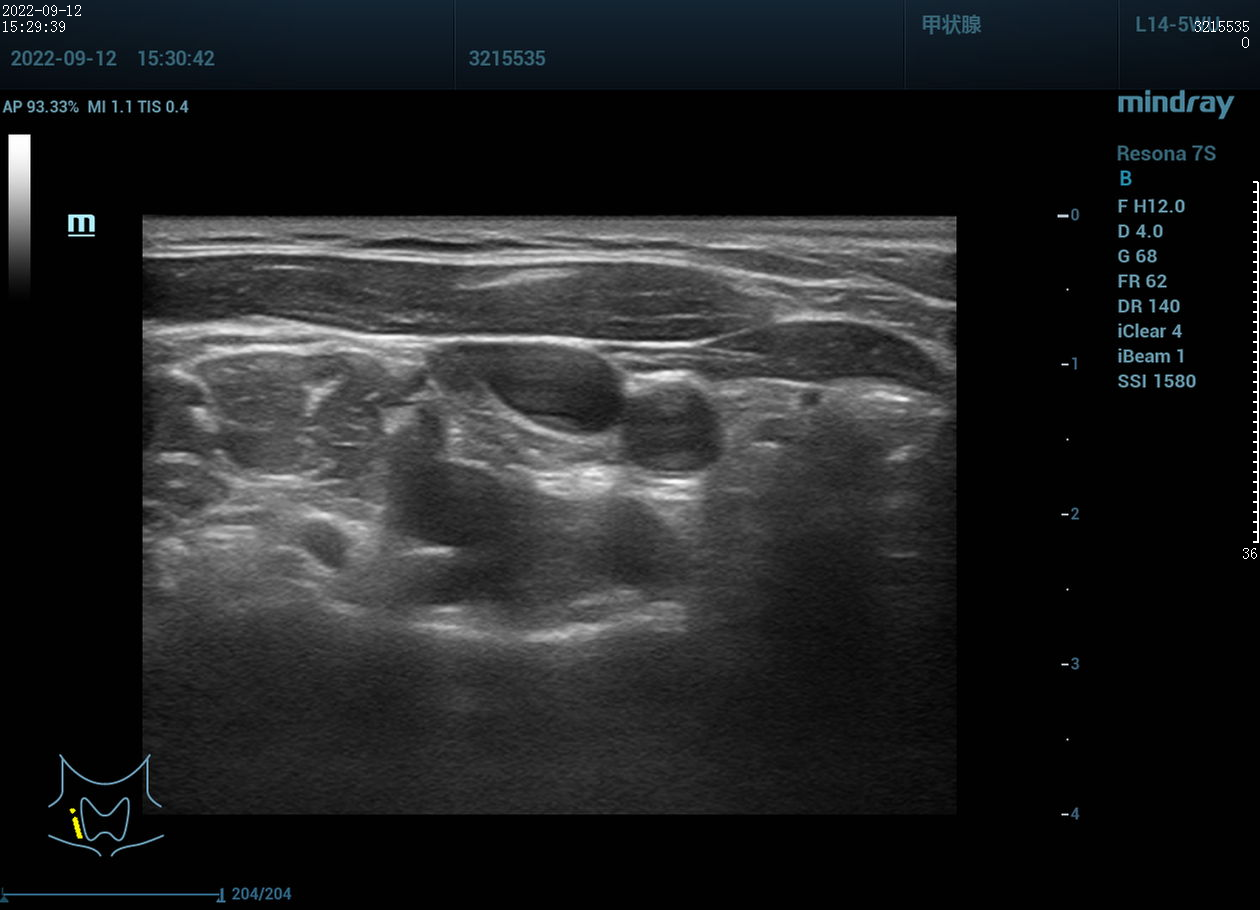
Thyroid ultrasound examination, with neck views.
Image 1: B-mode.
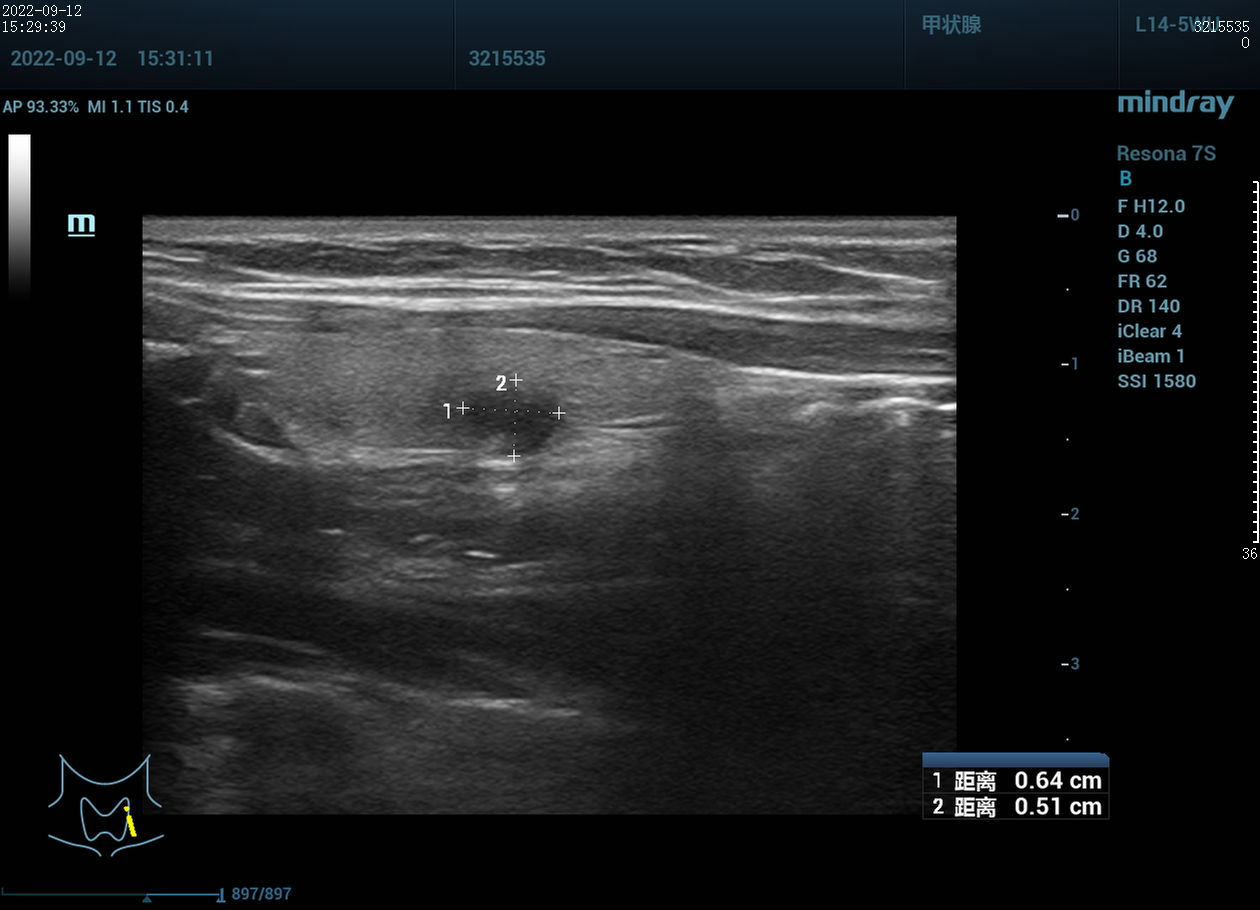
Image 2: B-mode, longitudinal, with calipers.
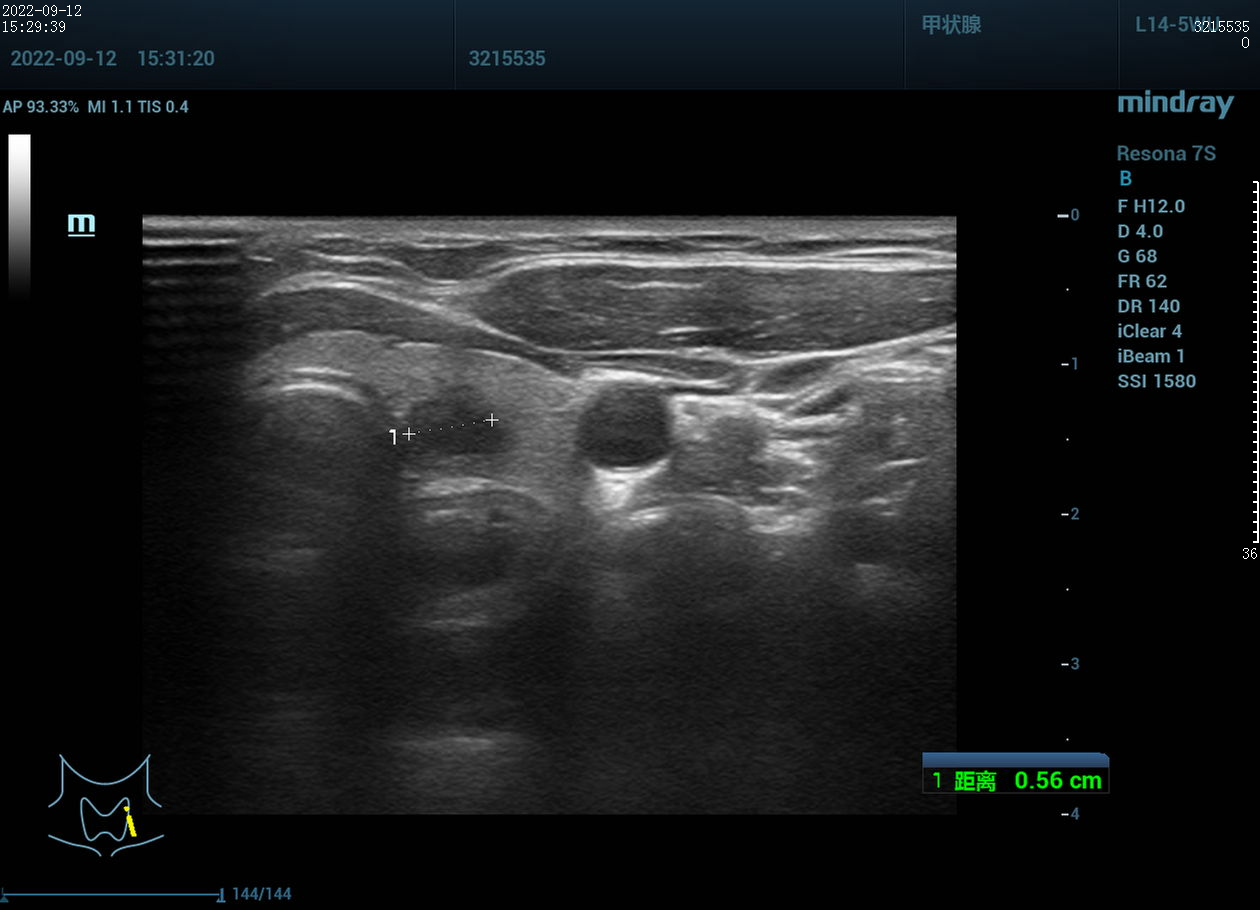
Image 3: B-mode, with calipers.
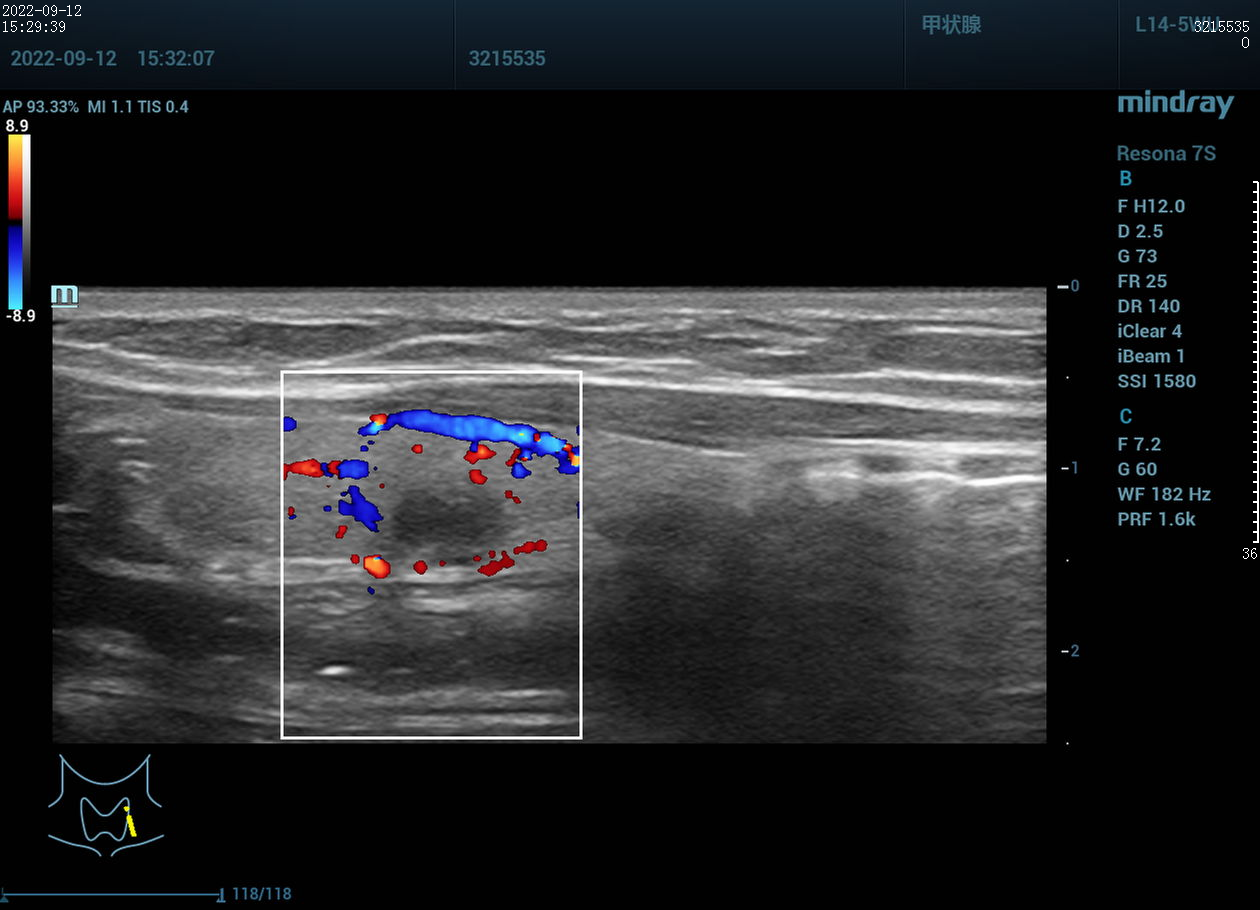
Image 4: Colour Doppler.
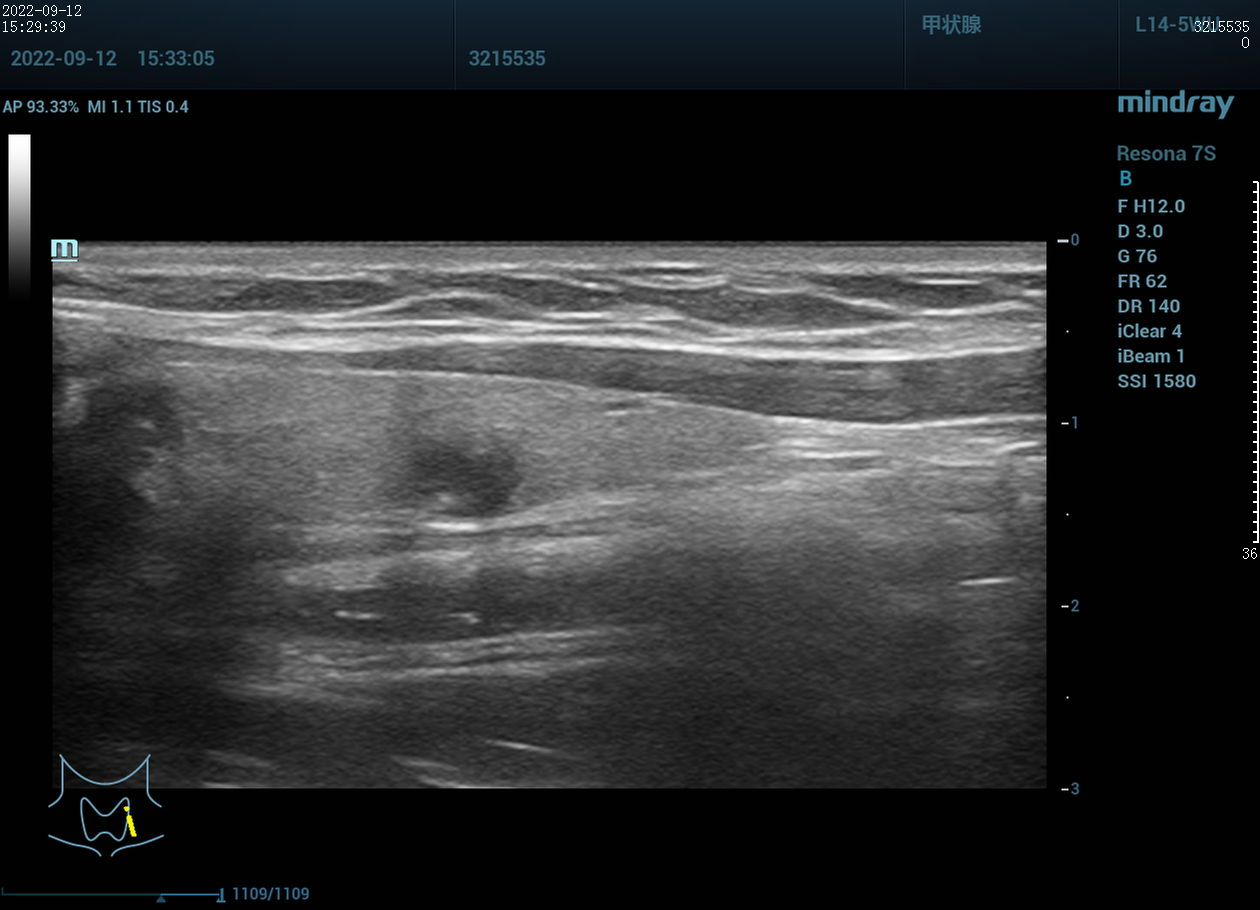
Image 5: B-mode.
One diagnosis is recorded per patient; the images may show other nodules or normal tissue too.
Pathology outcome: malignant.